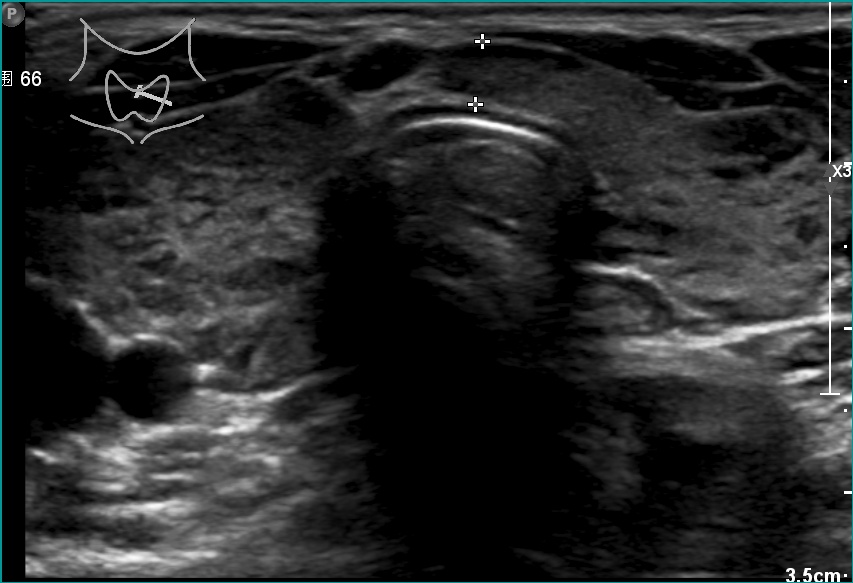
Ultrasound of the thyroid gland.
Image 1: Grey-scale, calipers placed.
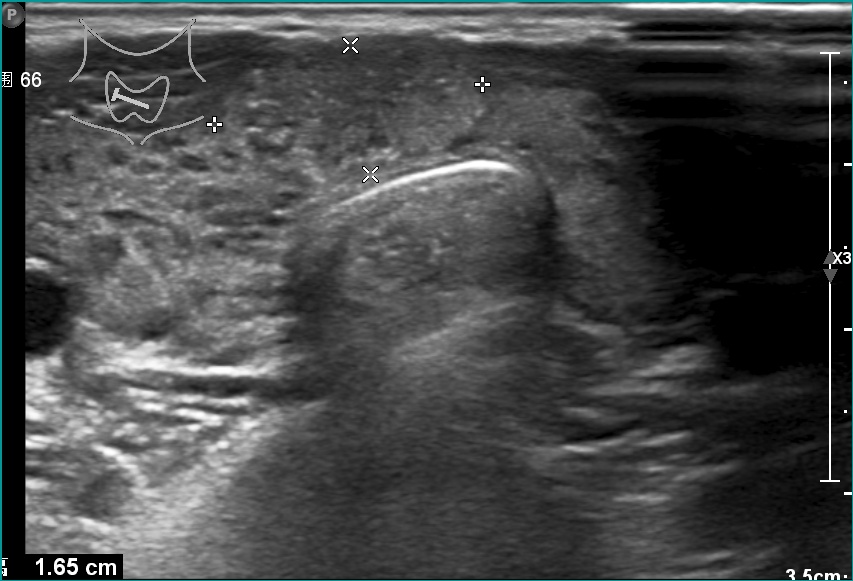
Image 2: Grey-scale, transverse, calipers placed.
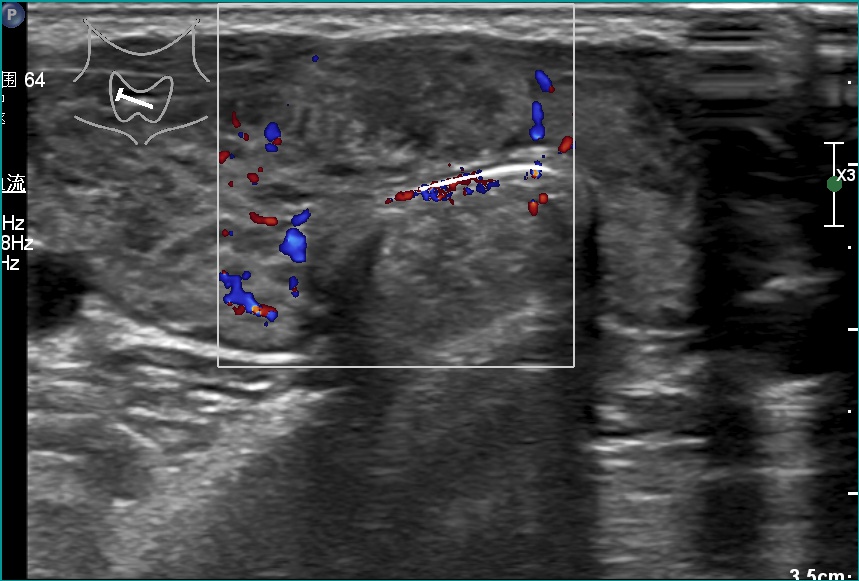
Image 3: Colour flow Doppler, transverse.
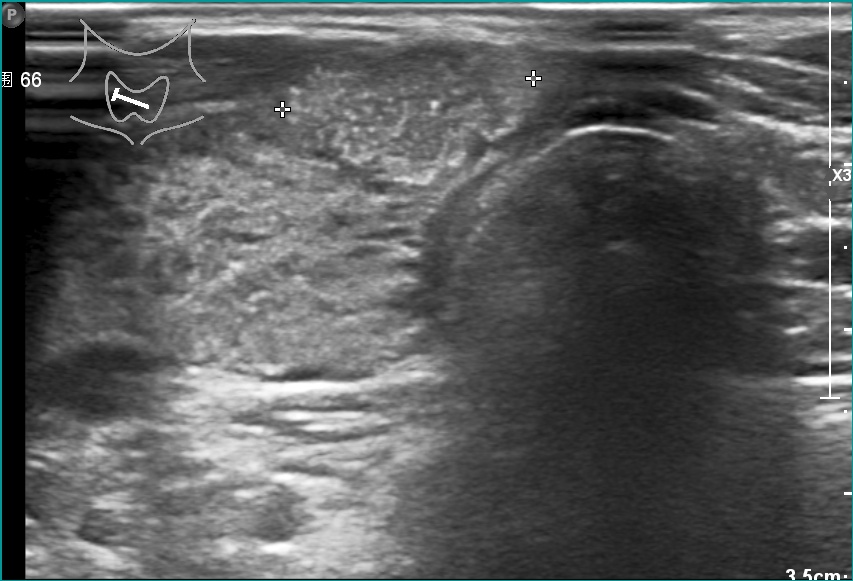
Image 4: Grey-scale, transverse, calipers placed.
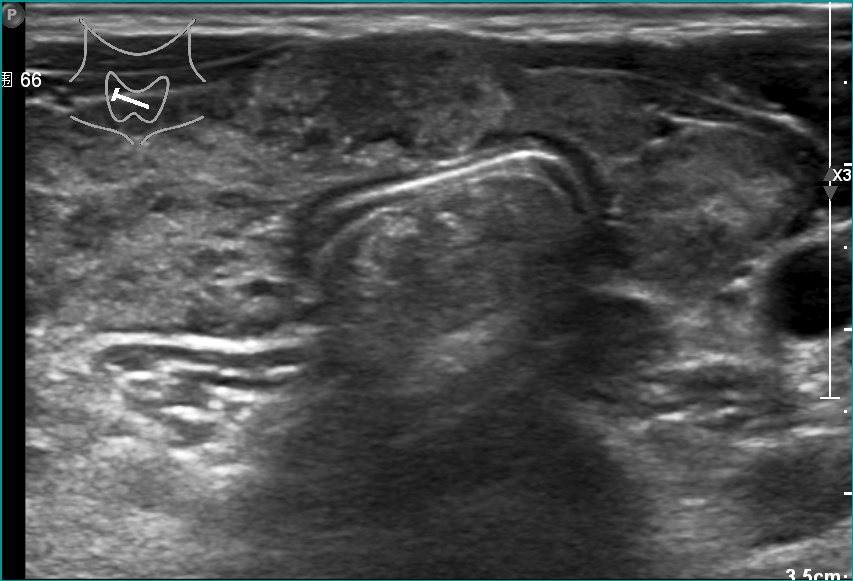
Image 5: Grey-scale, transverse.
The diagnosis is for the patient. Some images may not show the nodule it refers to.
Histology (surgical specimen): malignant.